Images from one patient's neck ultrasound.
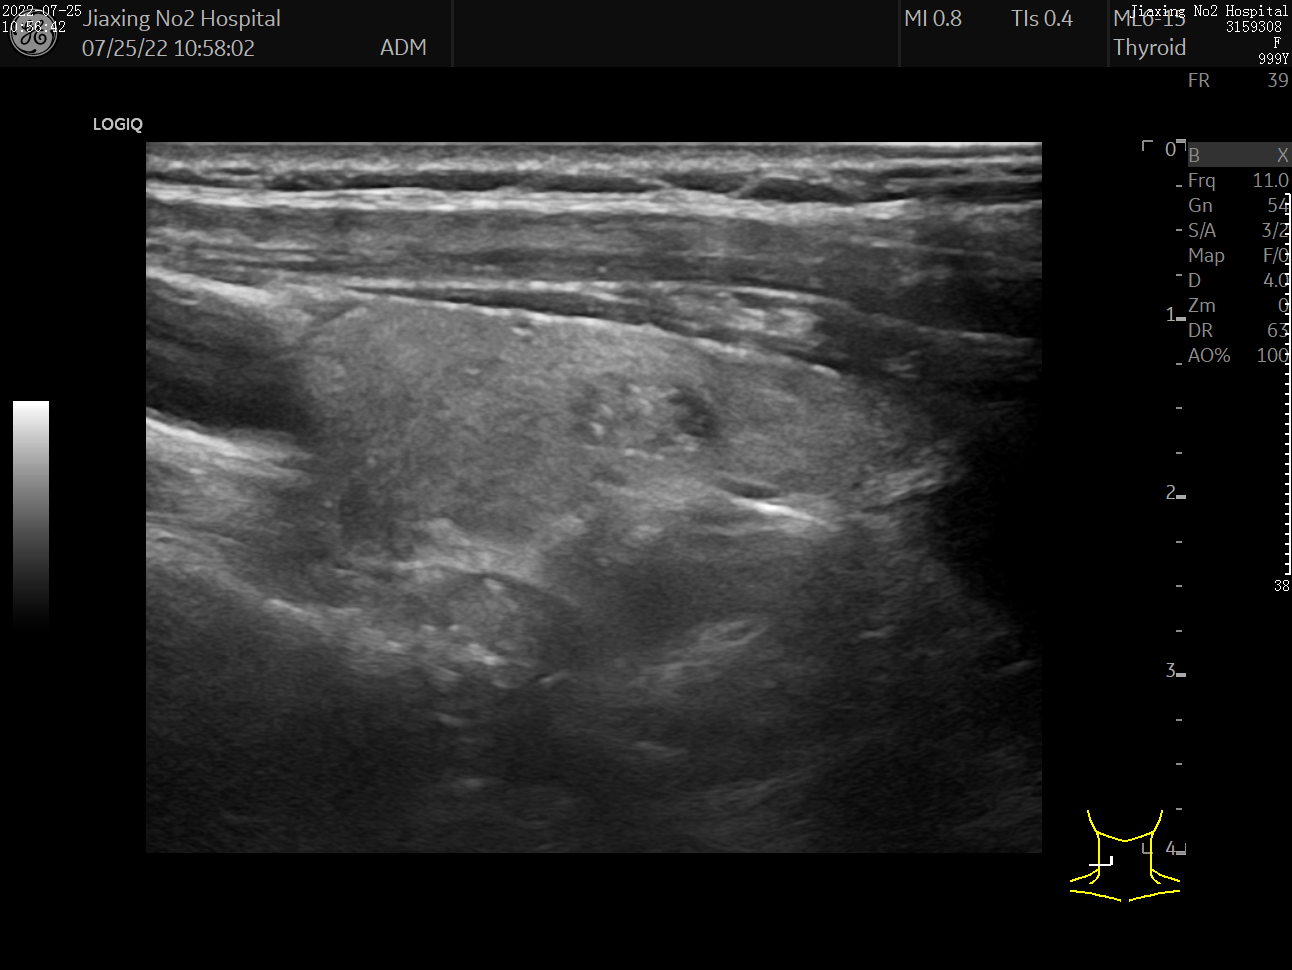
Image 1: Grey-scale, longitudinal.
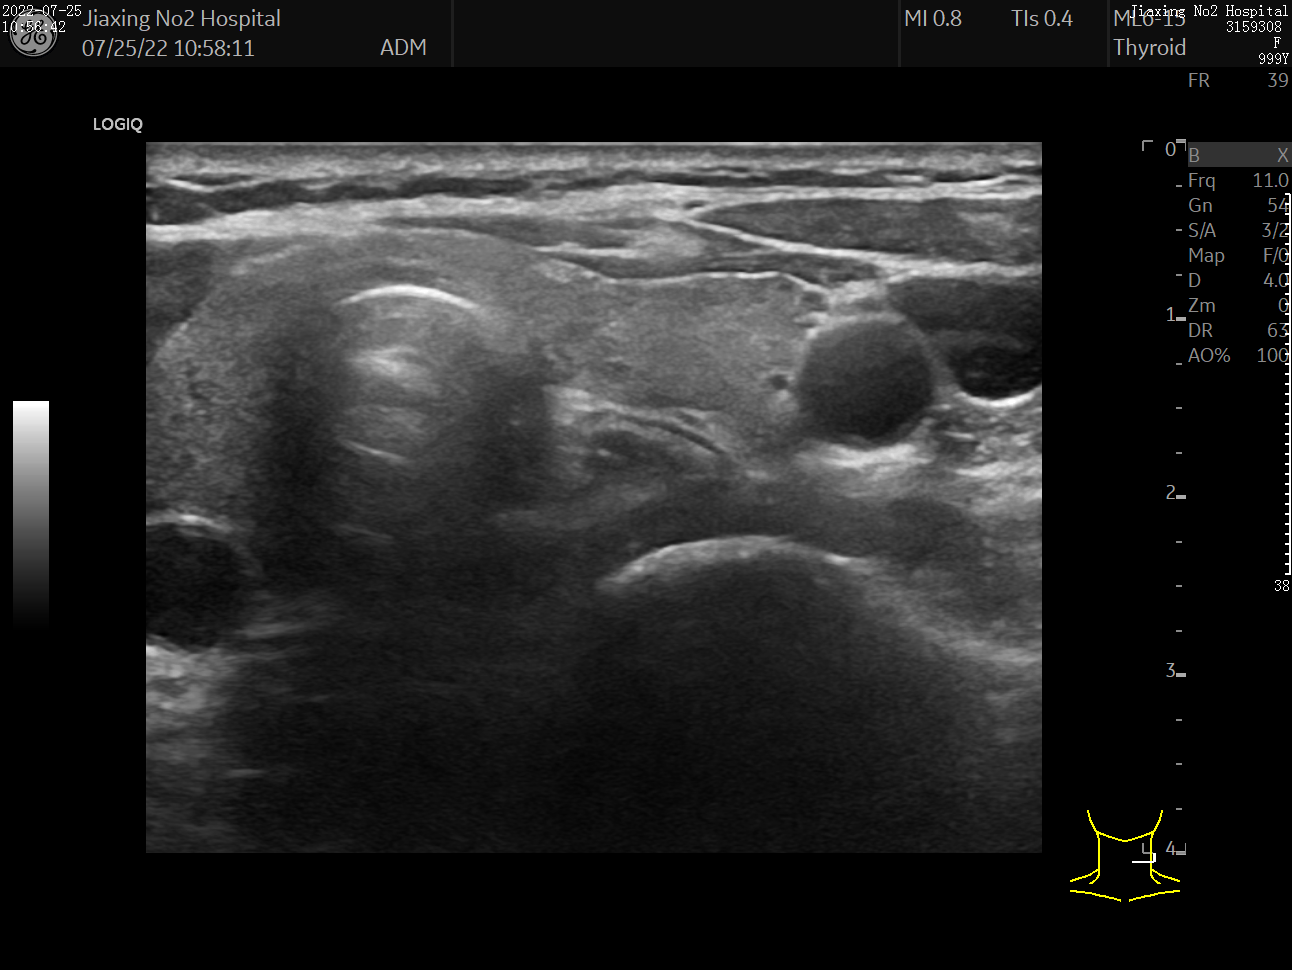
Image 2: Grey-scale, transverse.
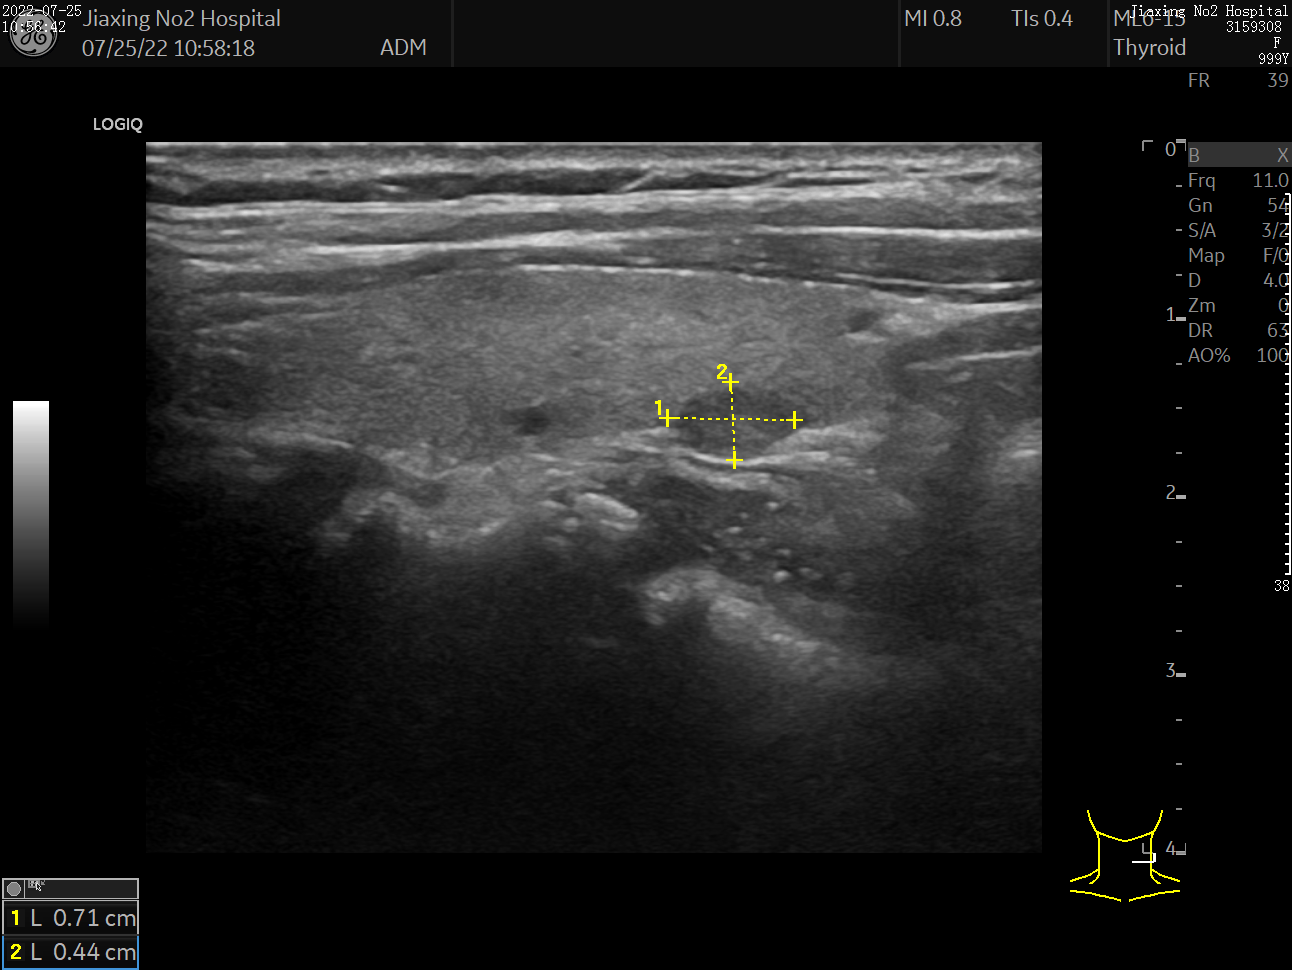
Image 3: Grey-scale, longitudinal, calipers placed.
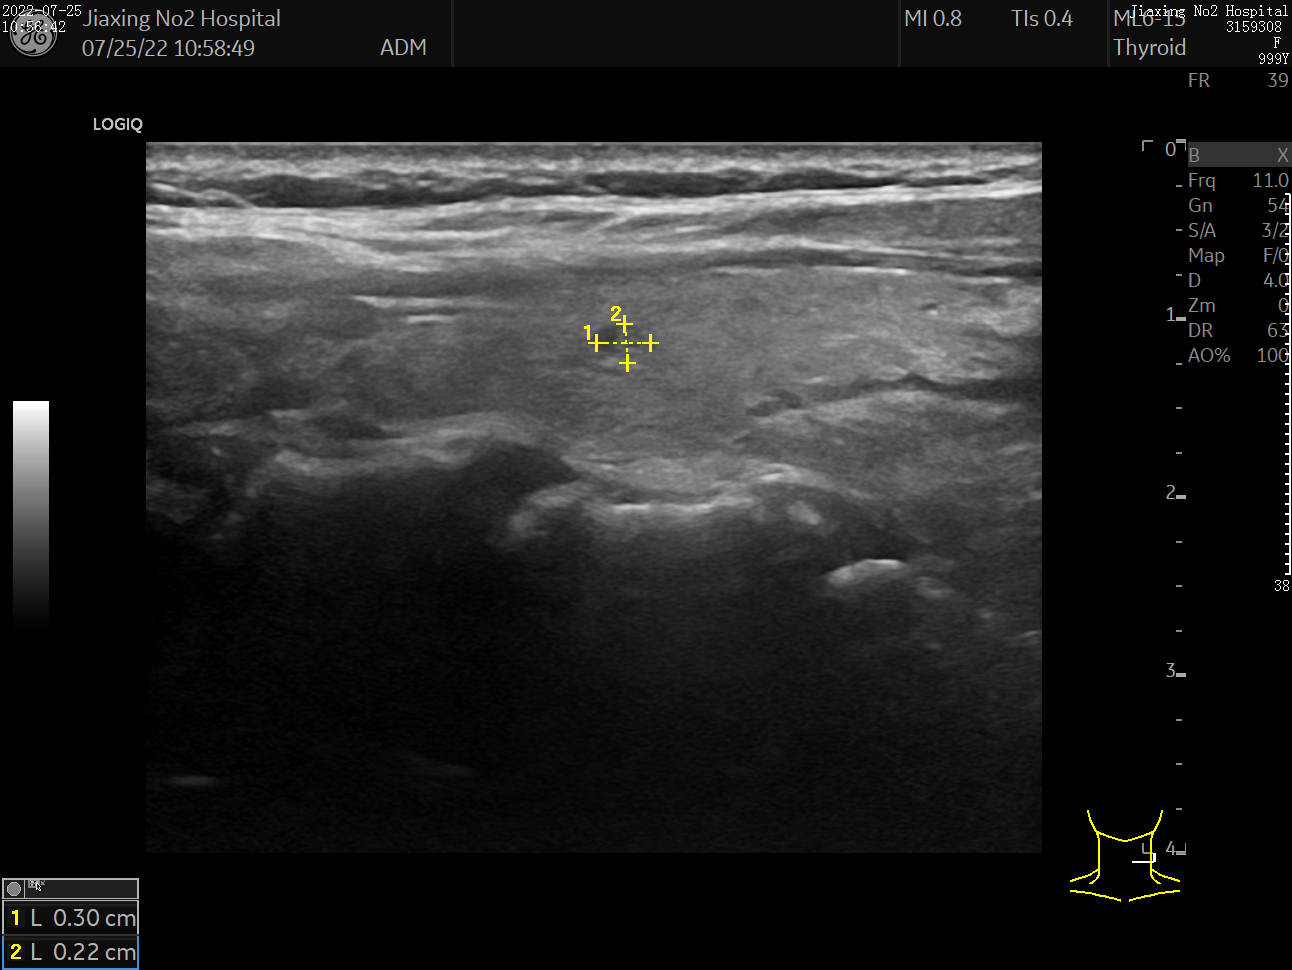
Image 4: Grey-scale, longitudinal, calipers placed.
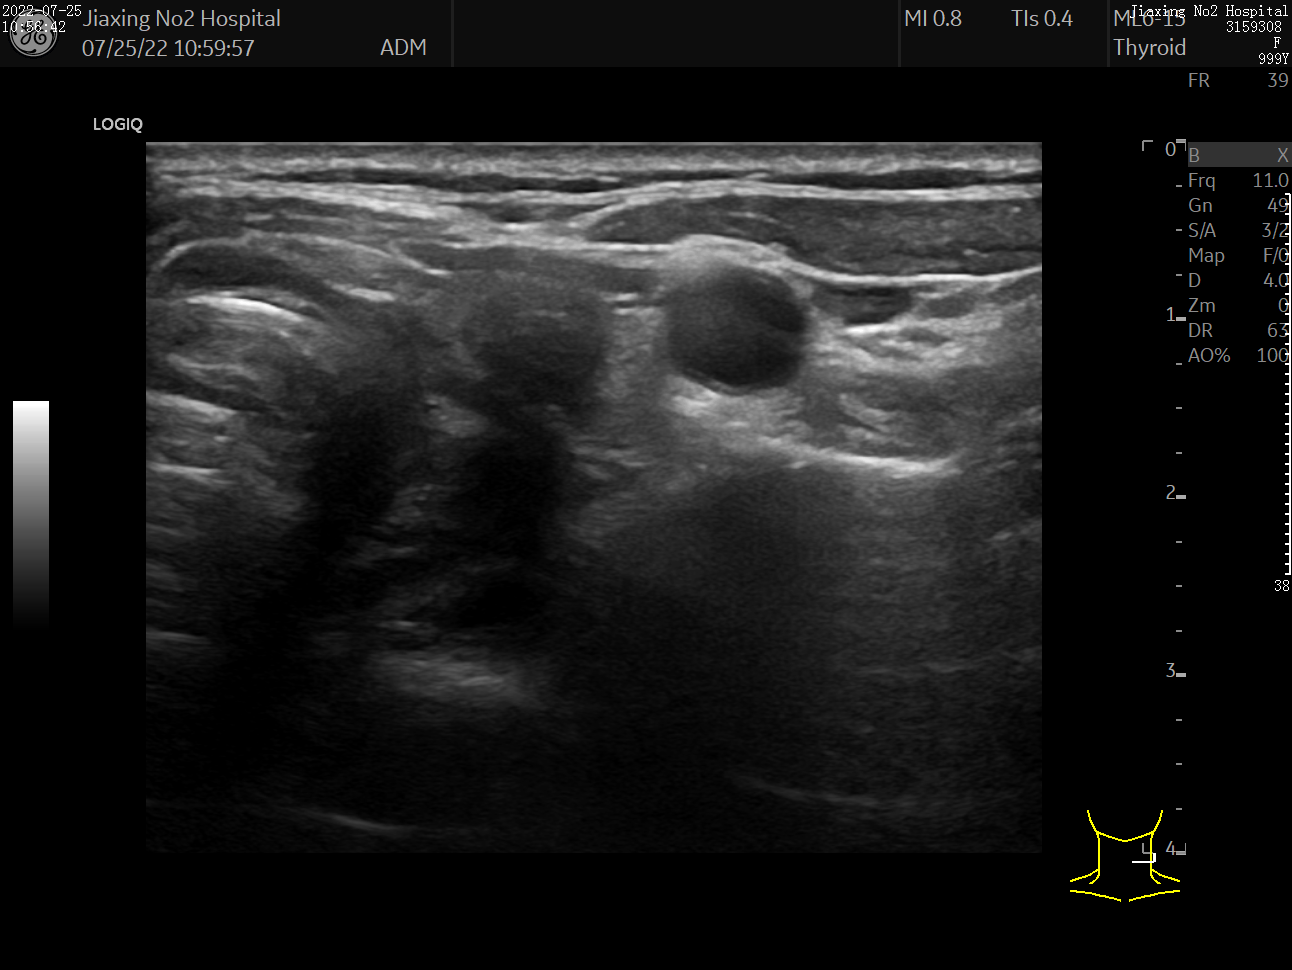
Image 5: Grey-scale.
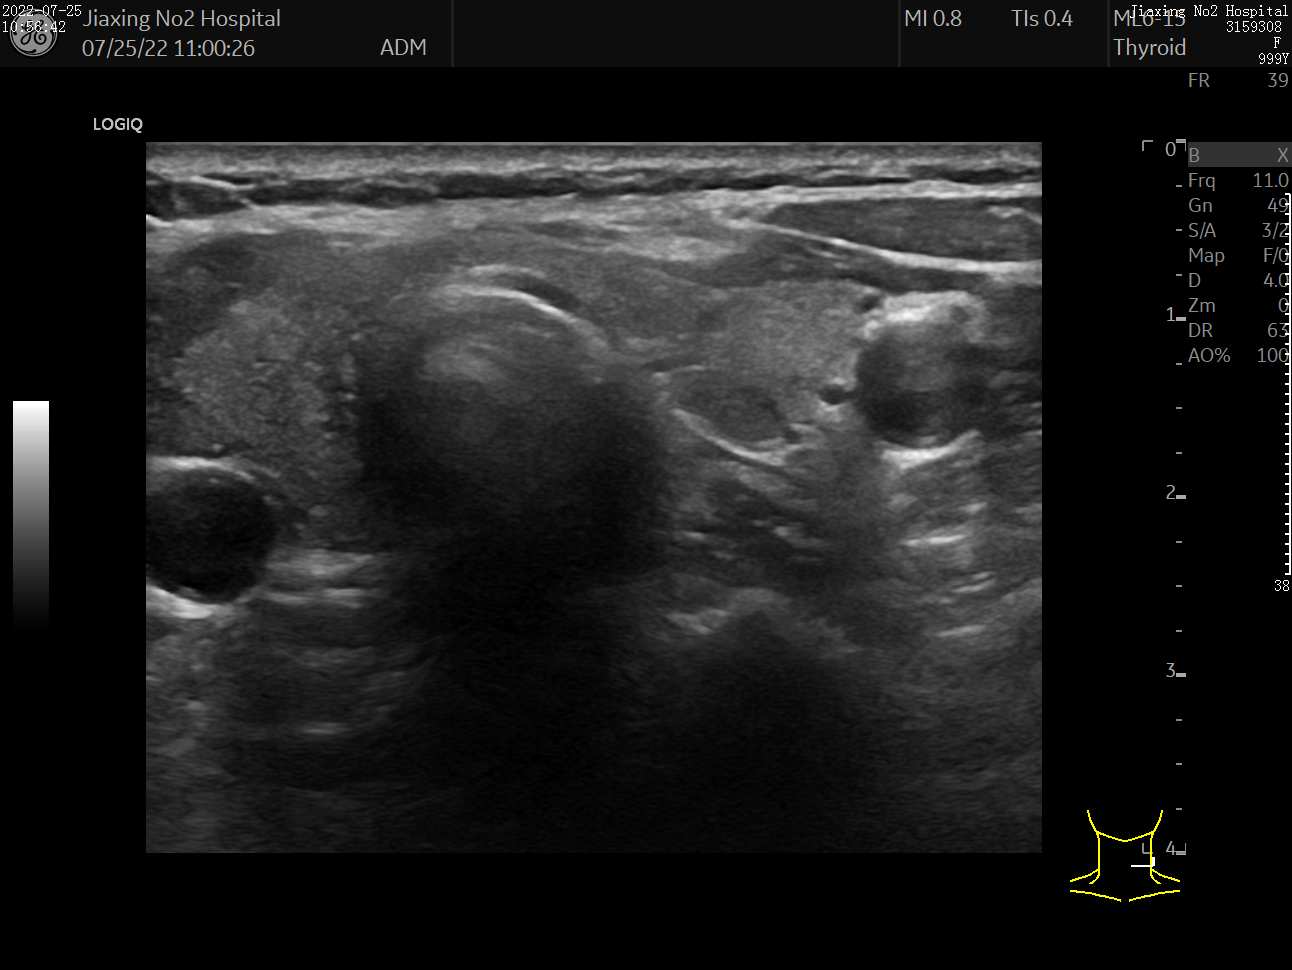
Image 6: Grey-scale, transverse.
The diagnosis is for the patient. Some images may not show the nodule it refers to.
Histology (surgical specimen): benign.